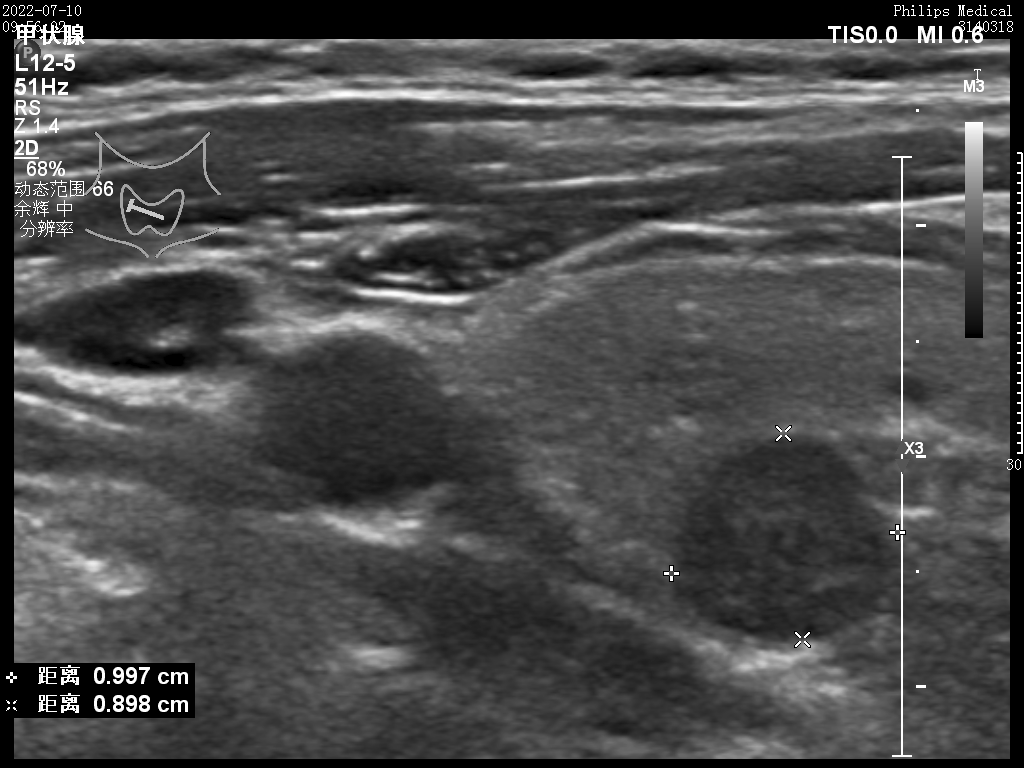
Ultrasound of the thyroid and neck.
Image 1: B-mode, transverse, calipers placed.
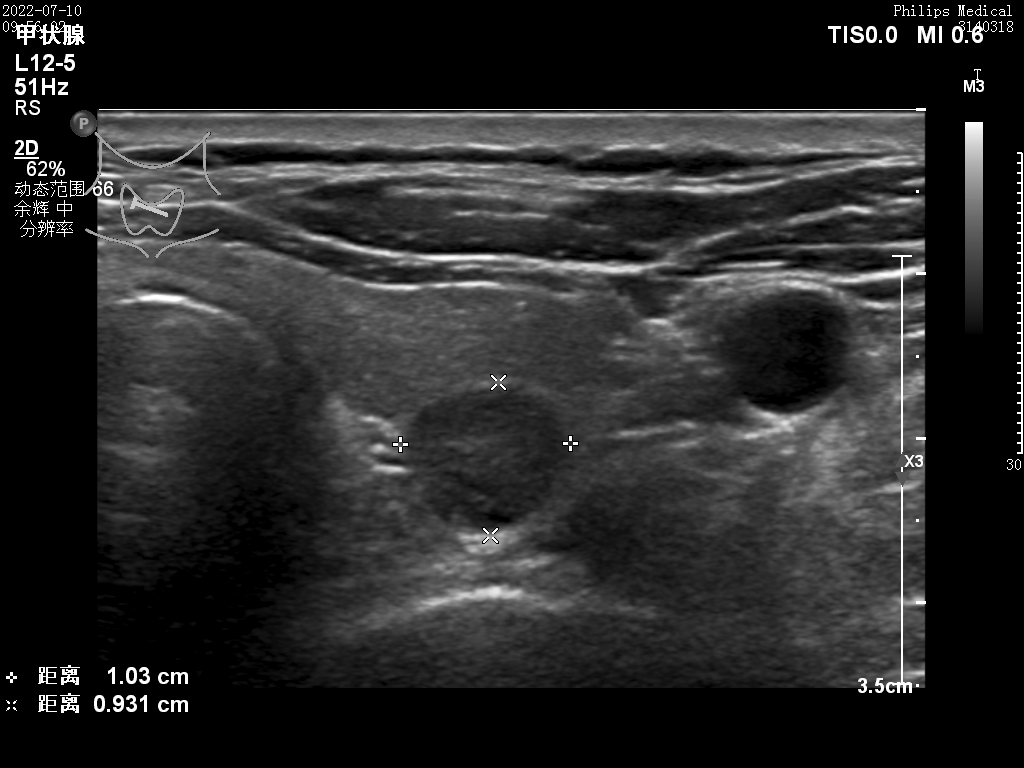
Image 2: B-mode, transverse, calipers placed.
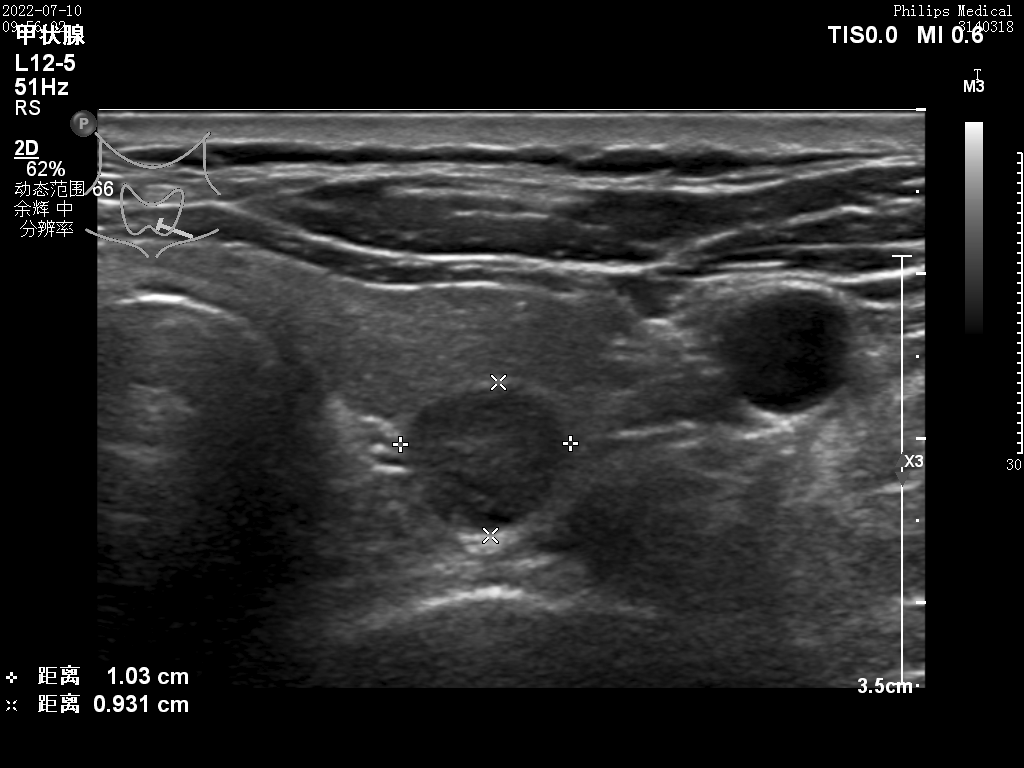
Image 3: B-mode, transverse, calipers placed.
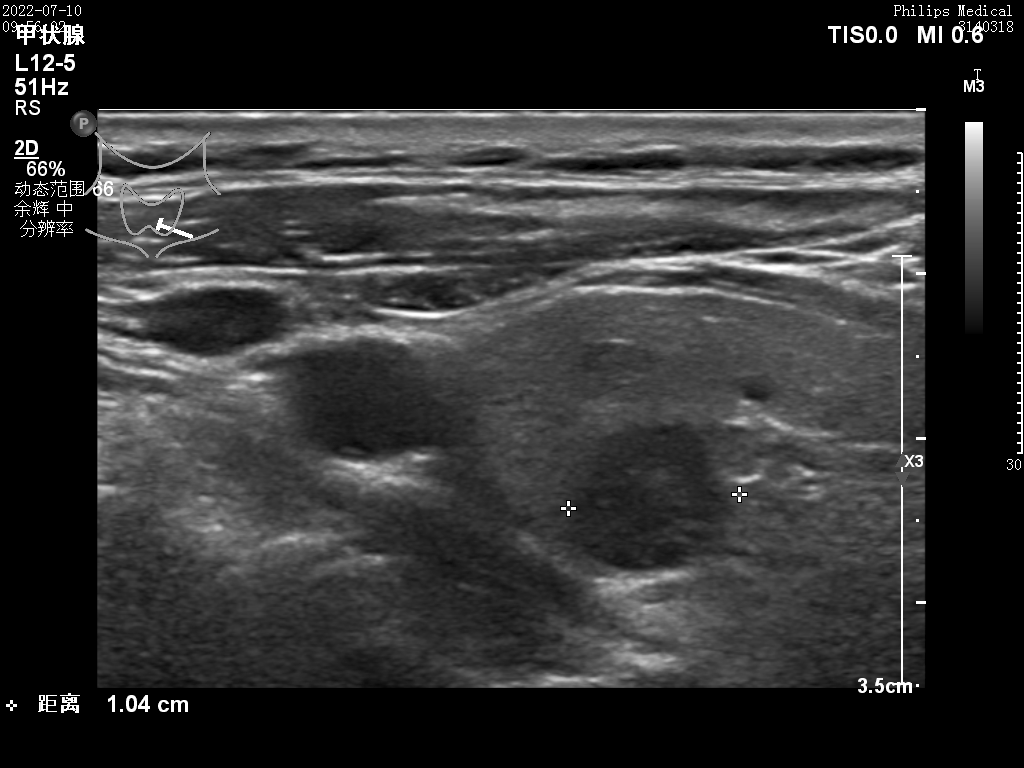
Image 4: B-mode, calipers placed.
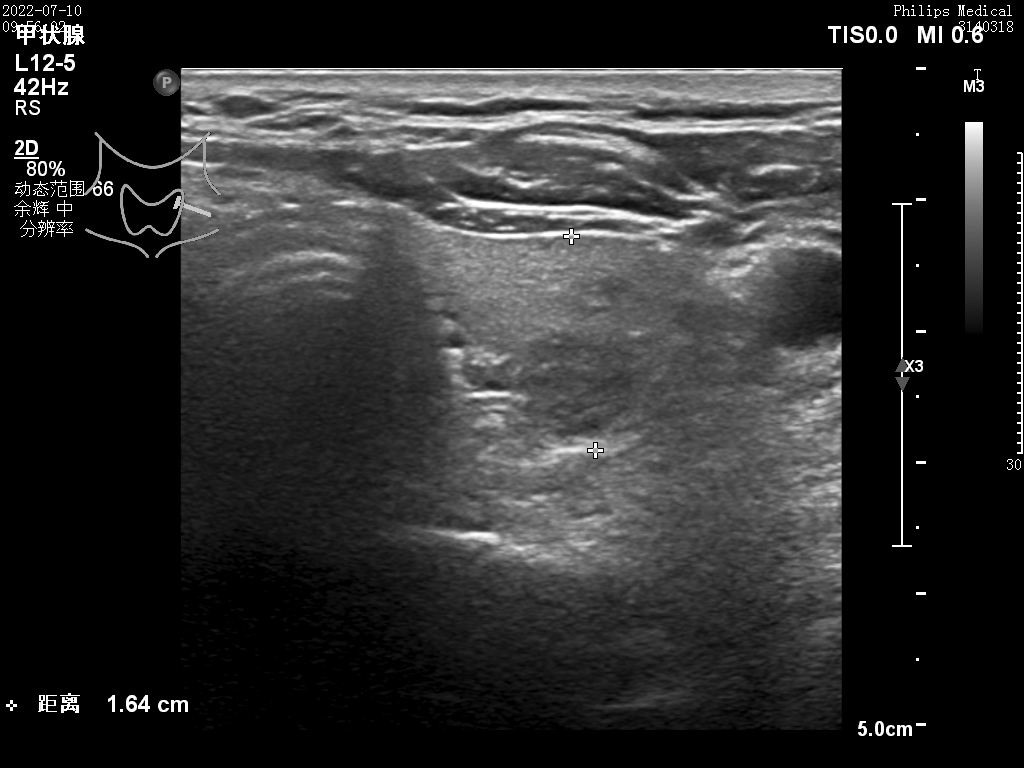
Image 5: B-mode, transverse, calipers placed.
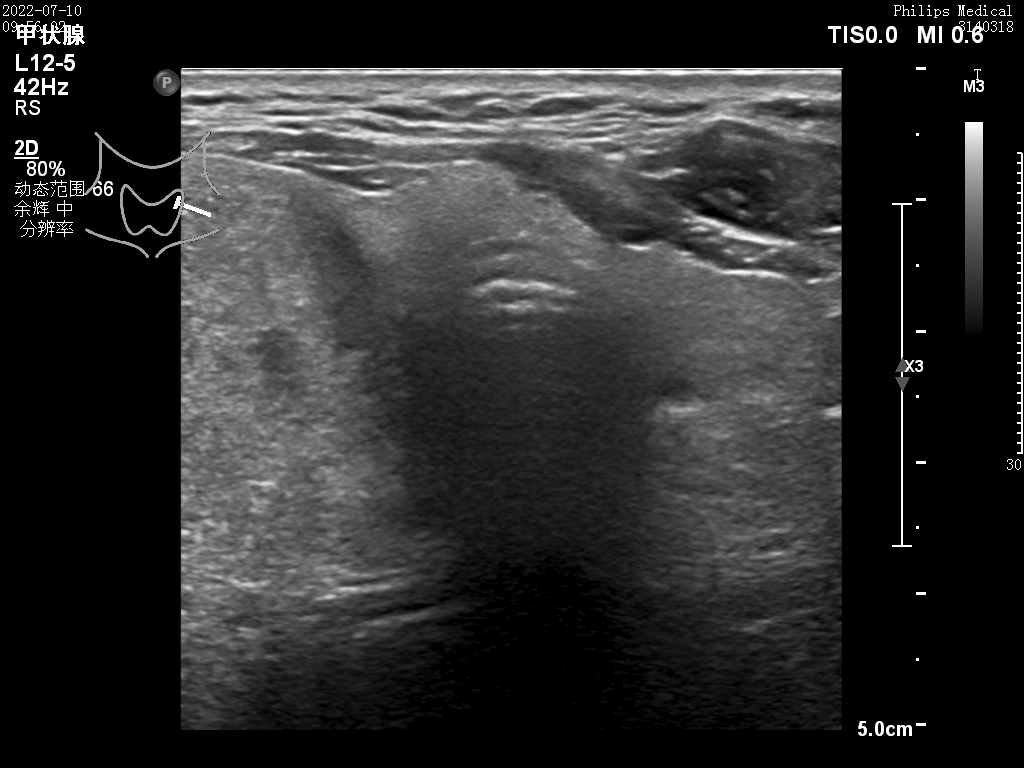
Image 6: B-mode.
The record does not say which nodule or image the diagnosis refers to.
Pathology outcome: benign.